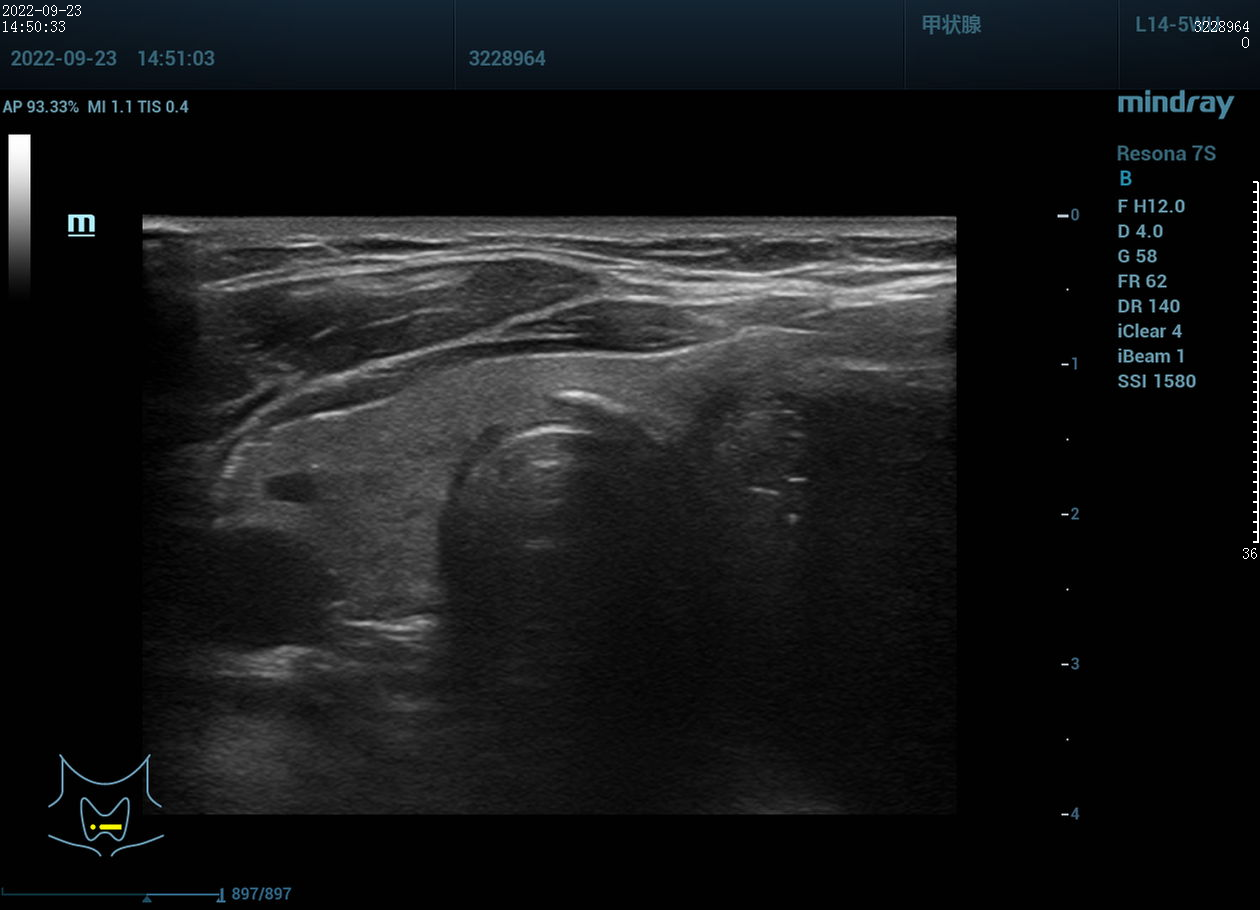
Thyroid and neck sonography.
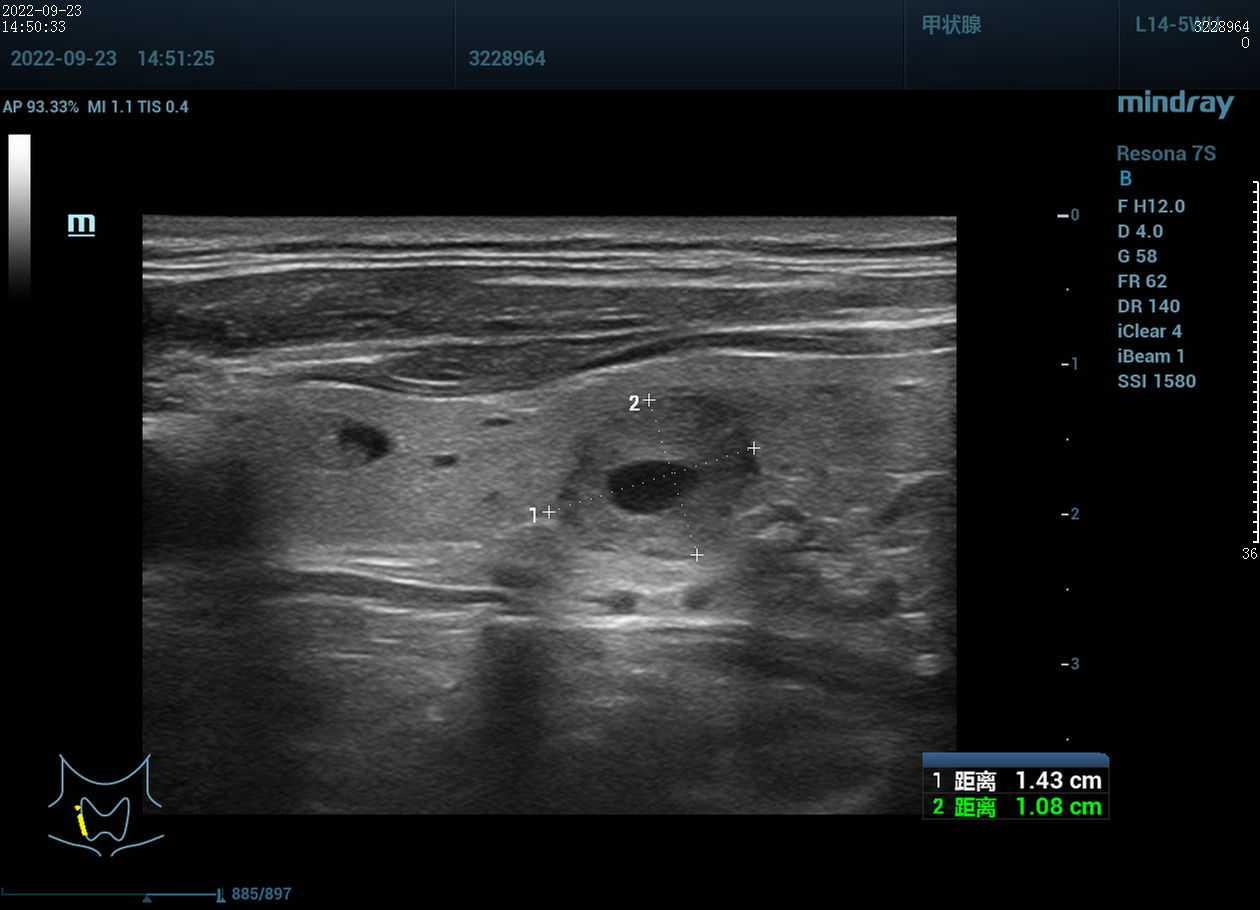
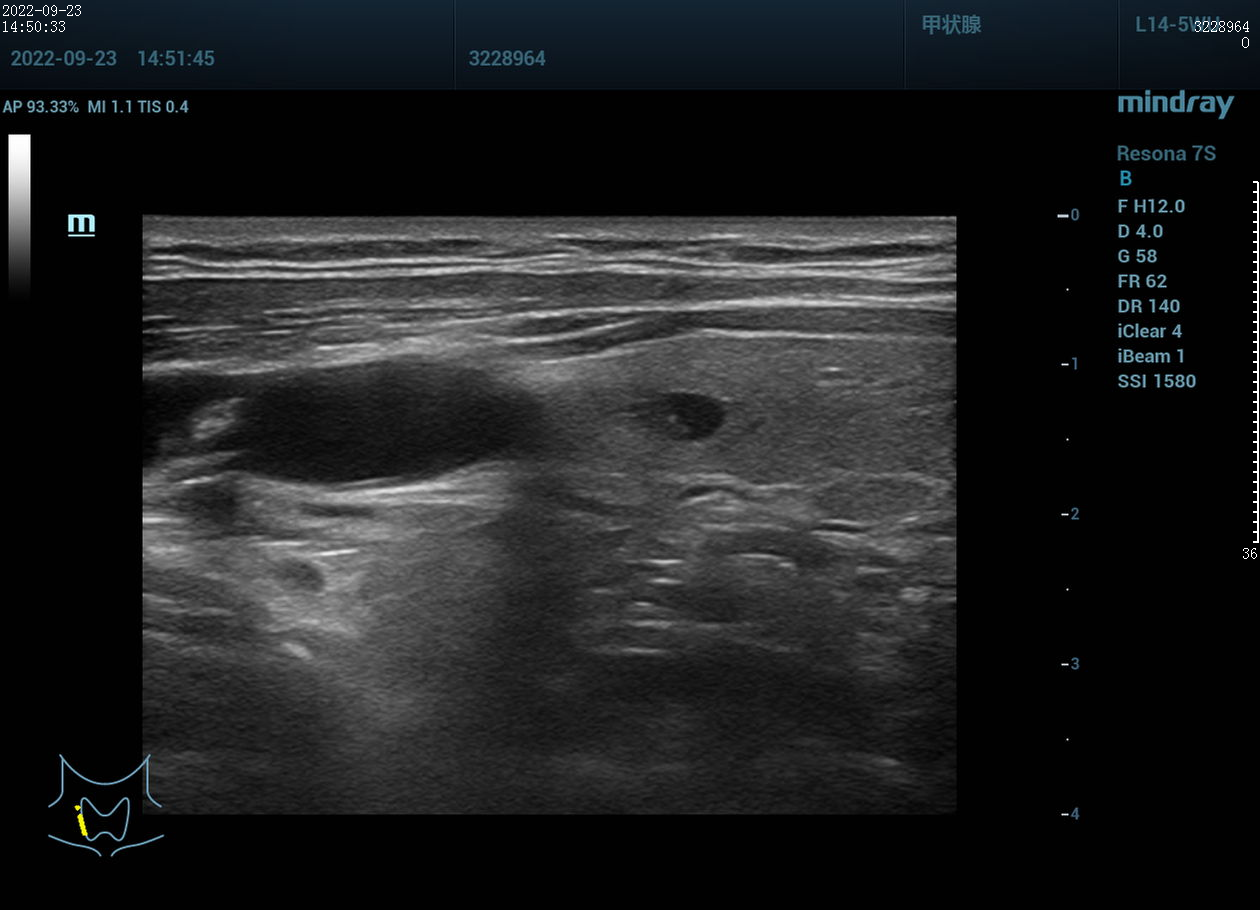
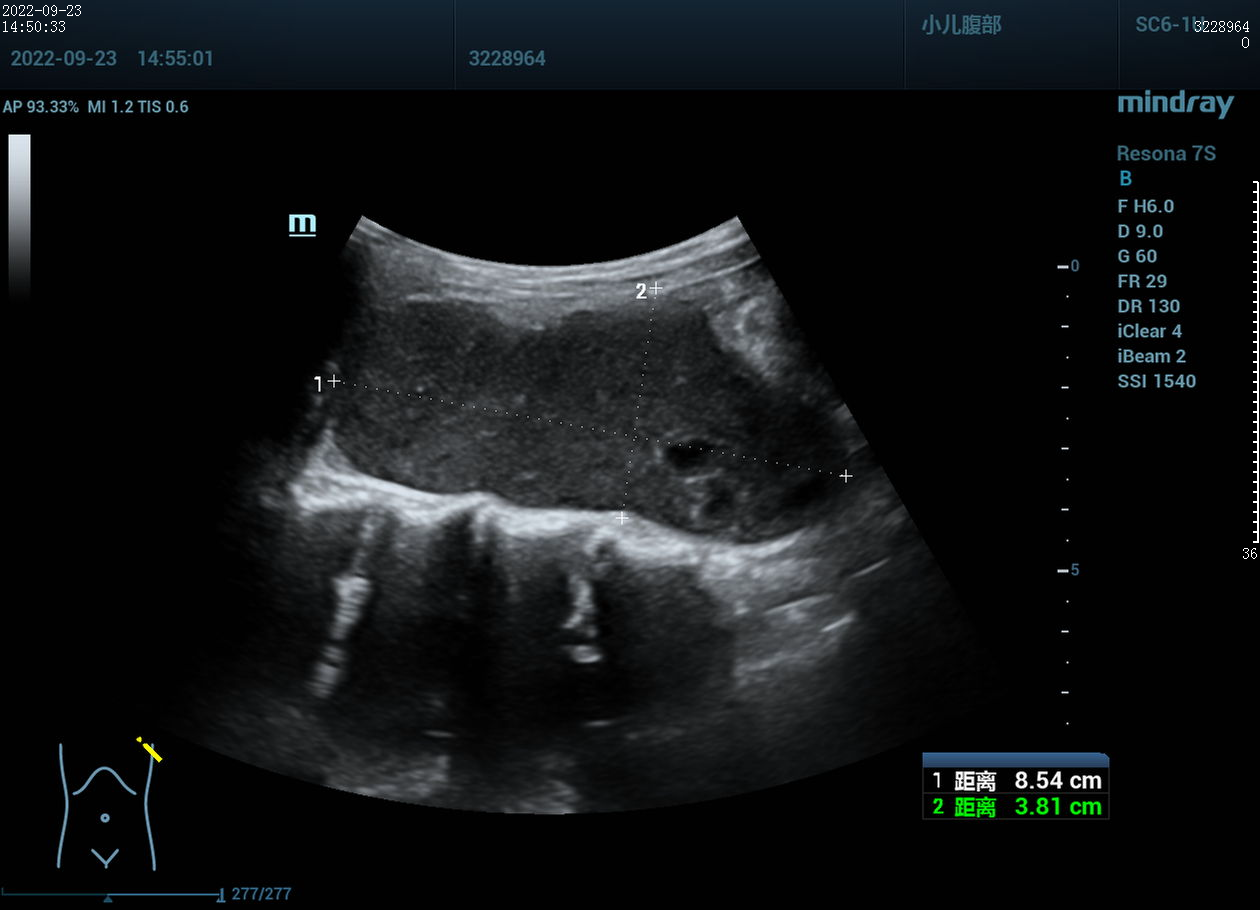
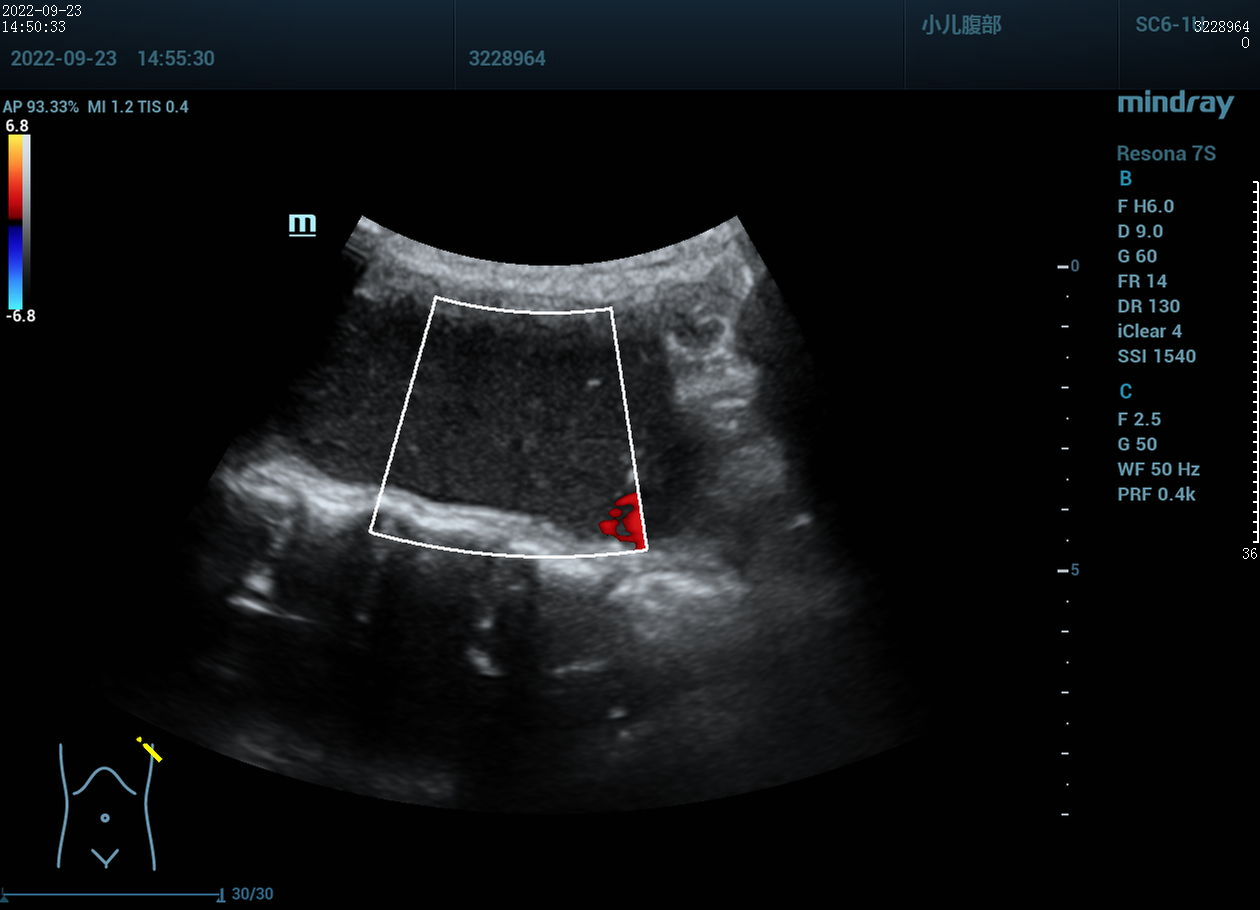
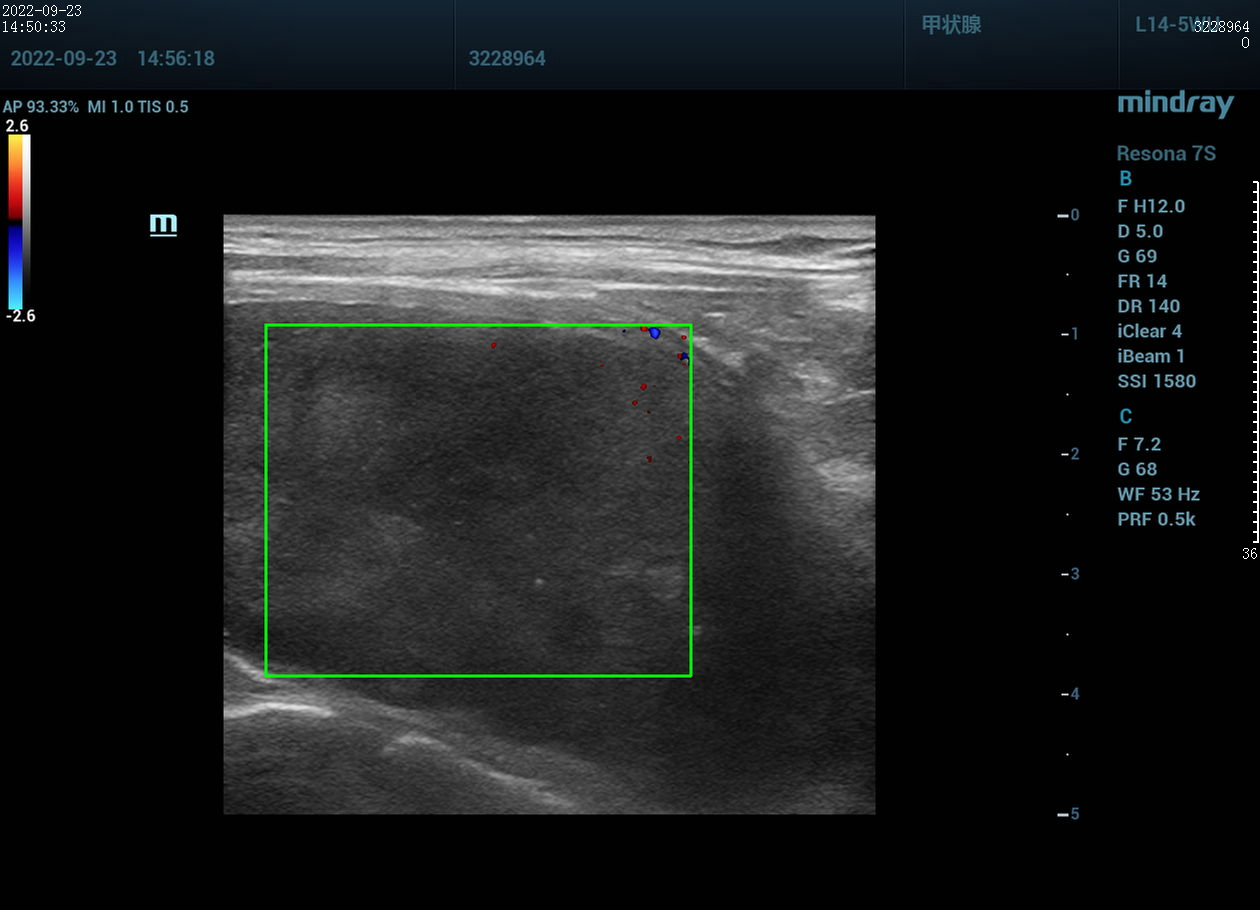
B-mode: images 1, 2, 3 and 4. Colour flow Doppler: images 5 and 6. Transverse: image 1. Calipers are placed on images 2 and 4.
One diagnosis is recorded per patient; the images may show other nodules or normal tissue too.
Surgical histology: benign.